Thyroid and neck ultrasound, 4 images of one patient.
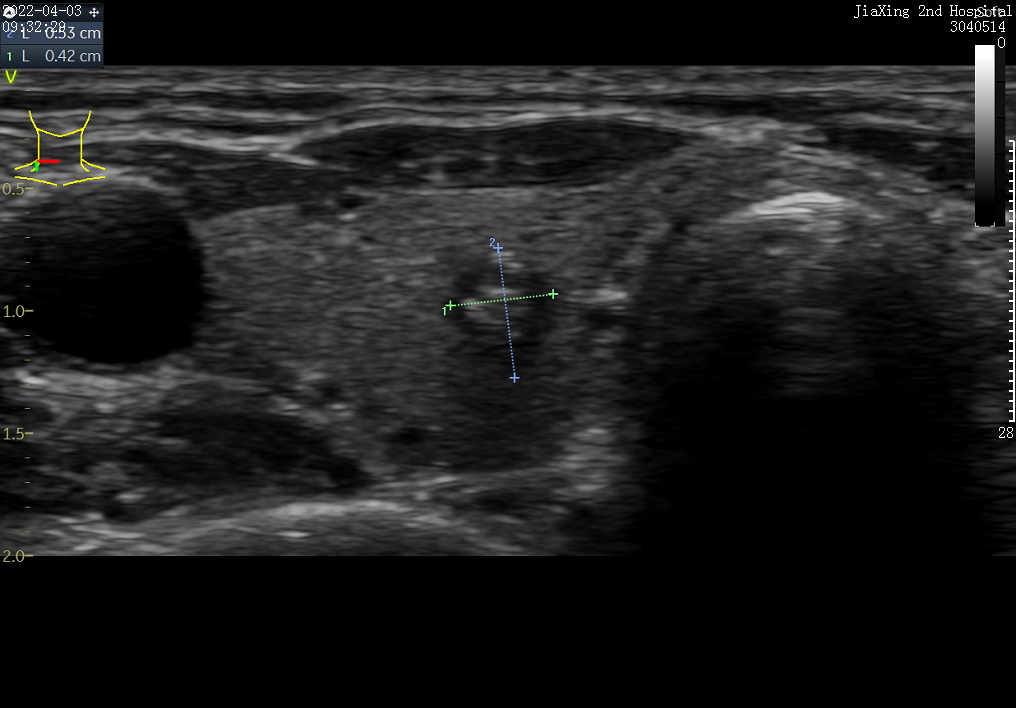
Image 1: B-mode, calipers placed.
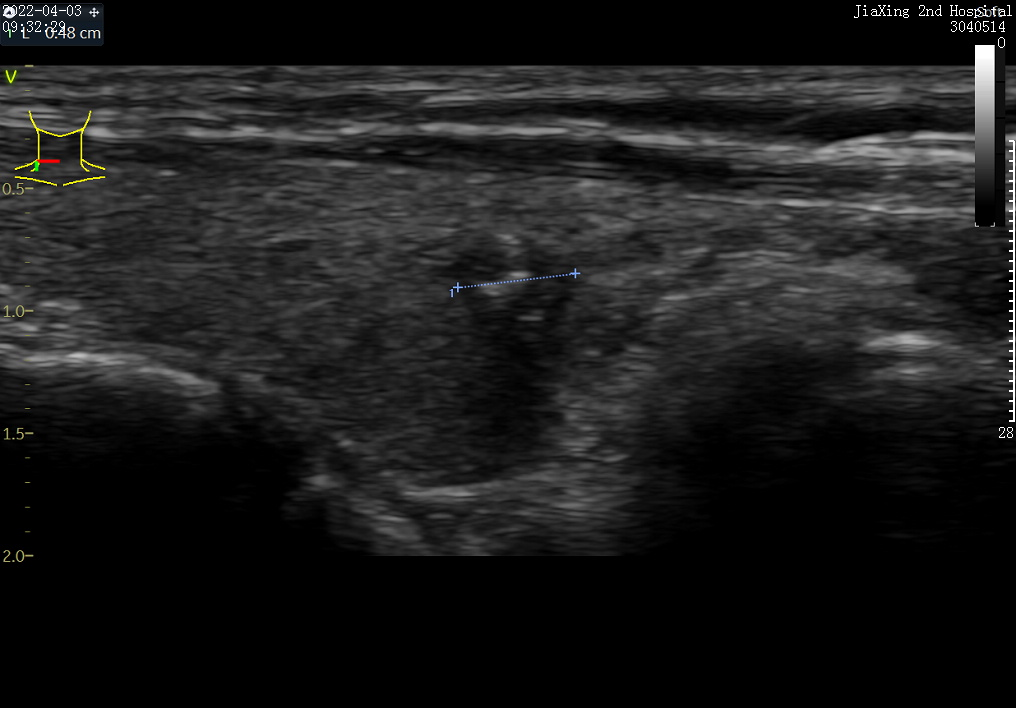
Image 2: B-mode, calipers placed.
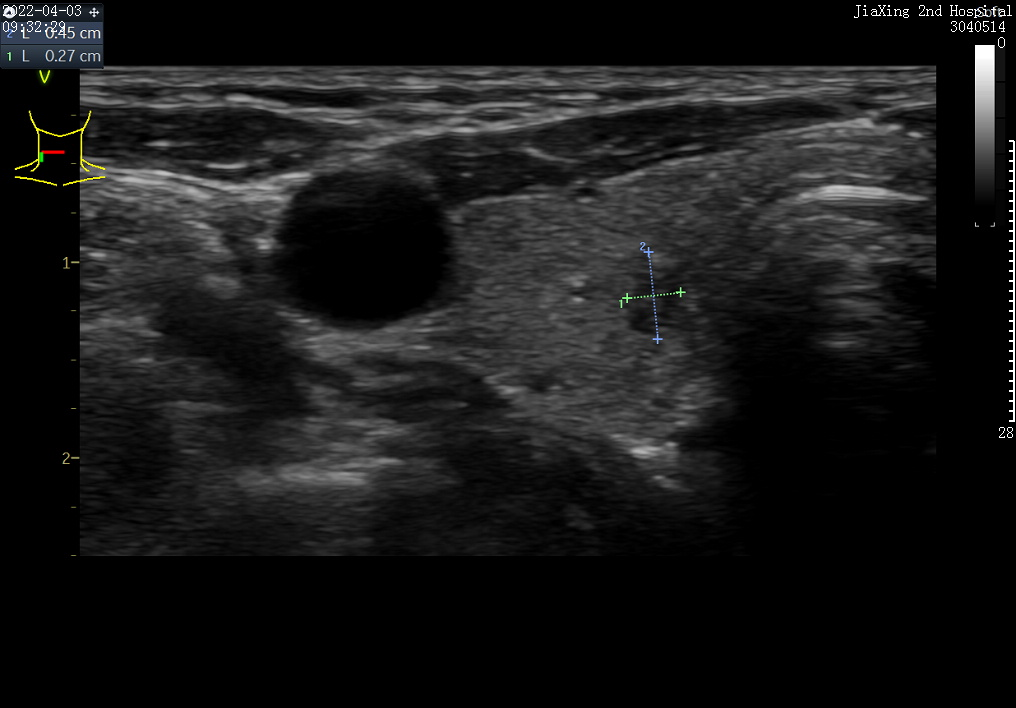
Image 3: B-mode, transverse, calipers placed.
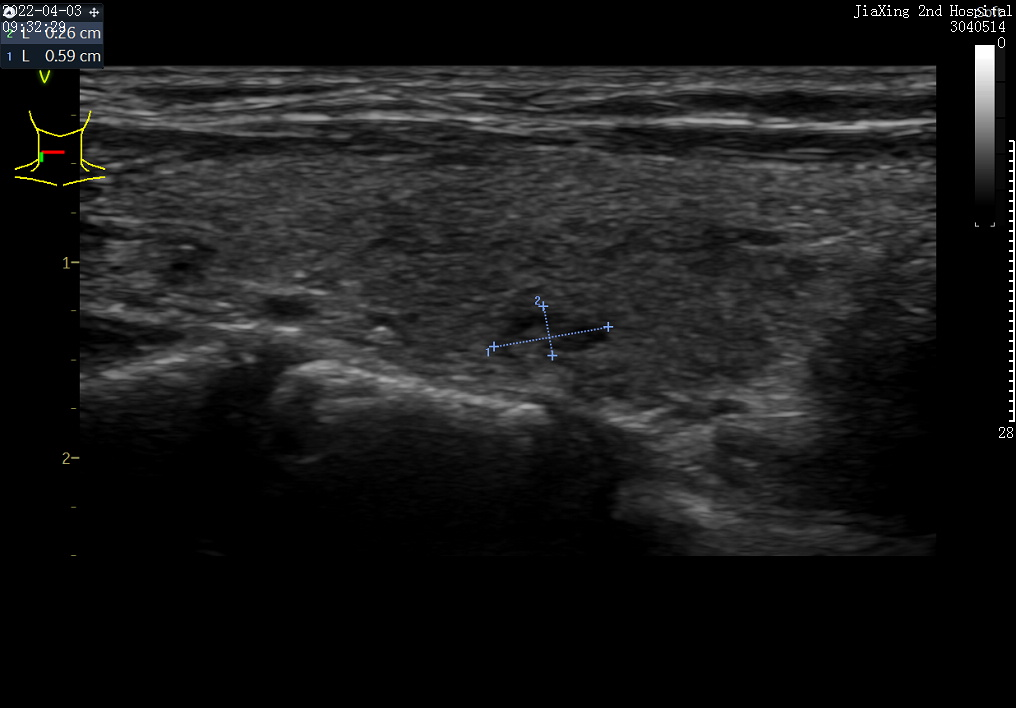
Image 4: B-mode, calipers placed.
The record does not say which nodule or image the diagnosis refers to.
Histology (surgical specimen): malignant.